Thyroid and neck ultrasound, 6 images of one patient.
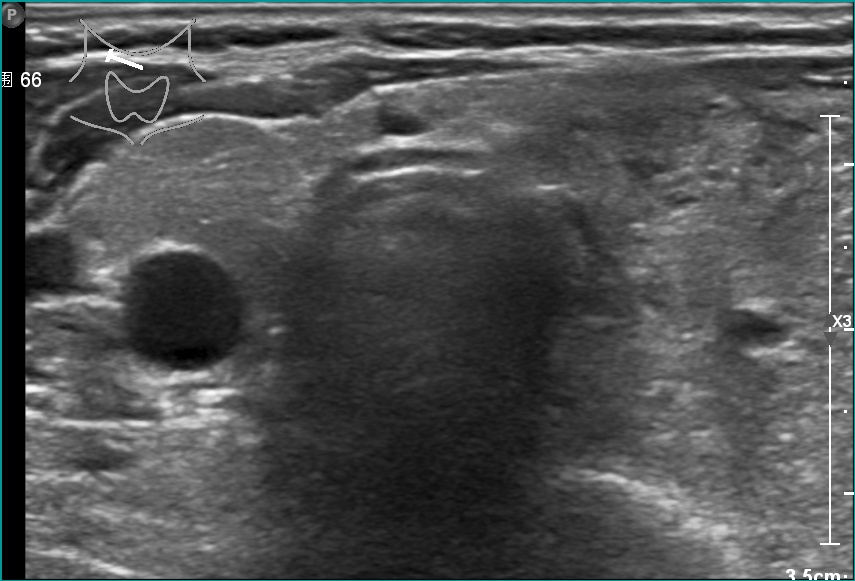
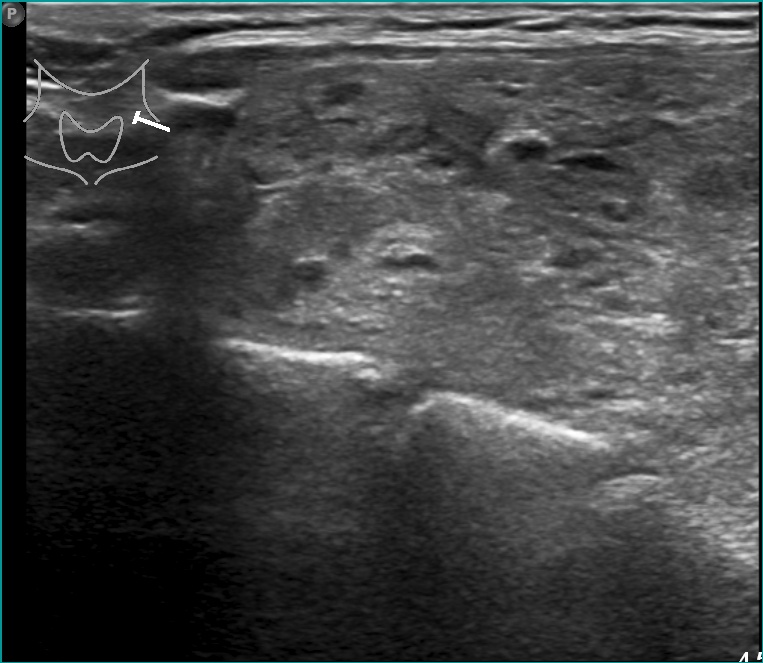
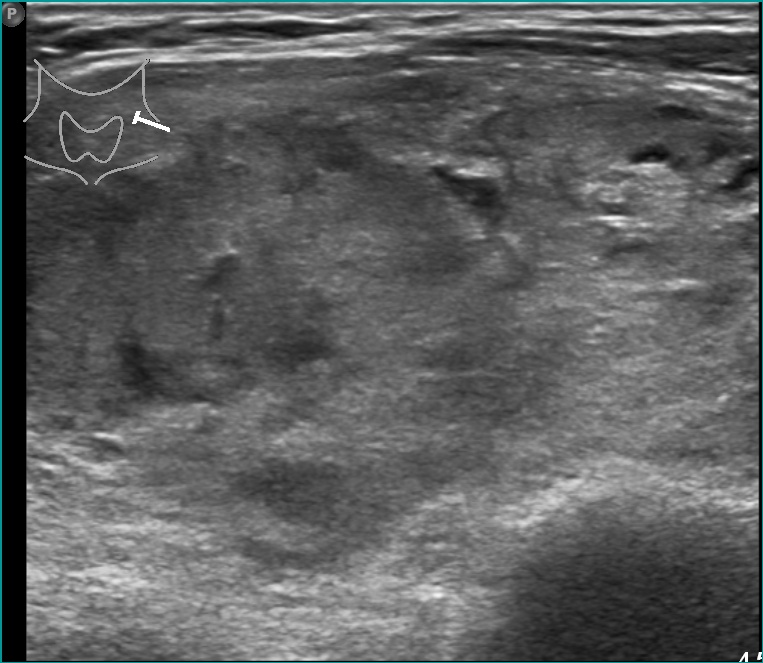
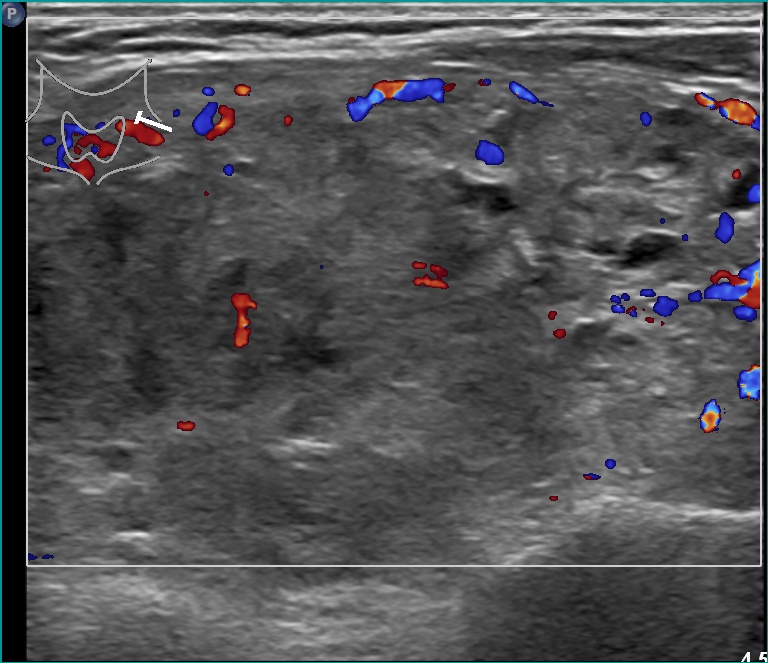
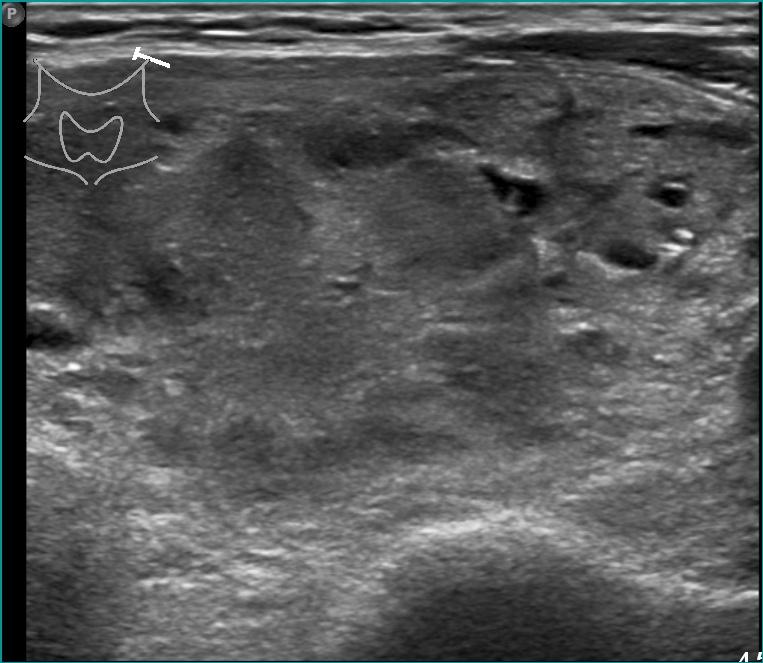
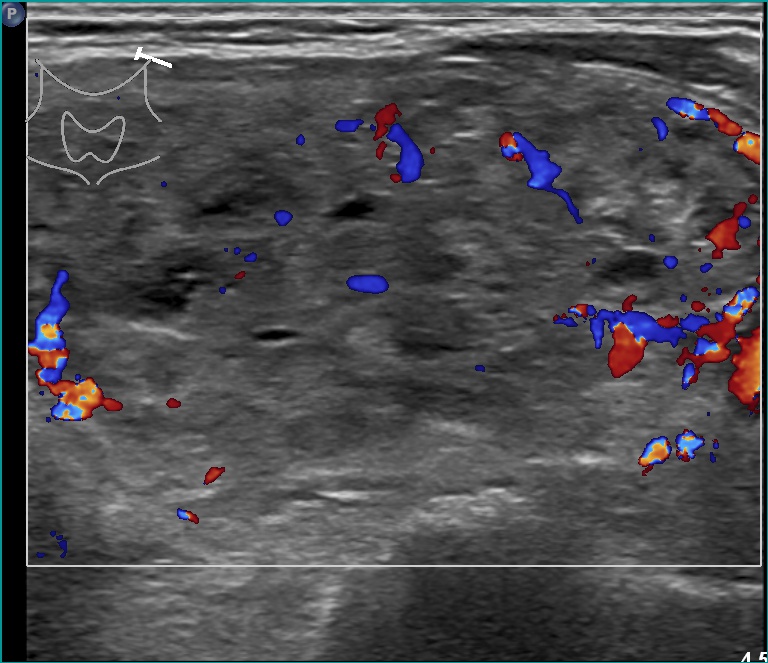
B-mode: images 1, 2, 3 and 5. Colour Doppler: images 4 and 6. Transverse: image 1. No calipers are shown.
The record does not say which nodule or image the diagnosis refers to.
Postoperative pathology: benign.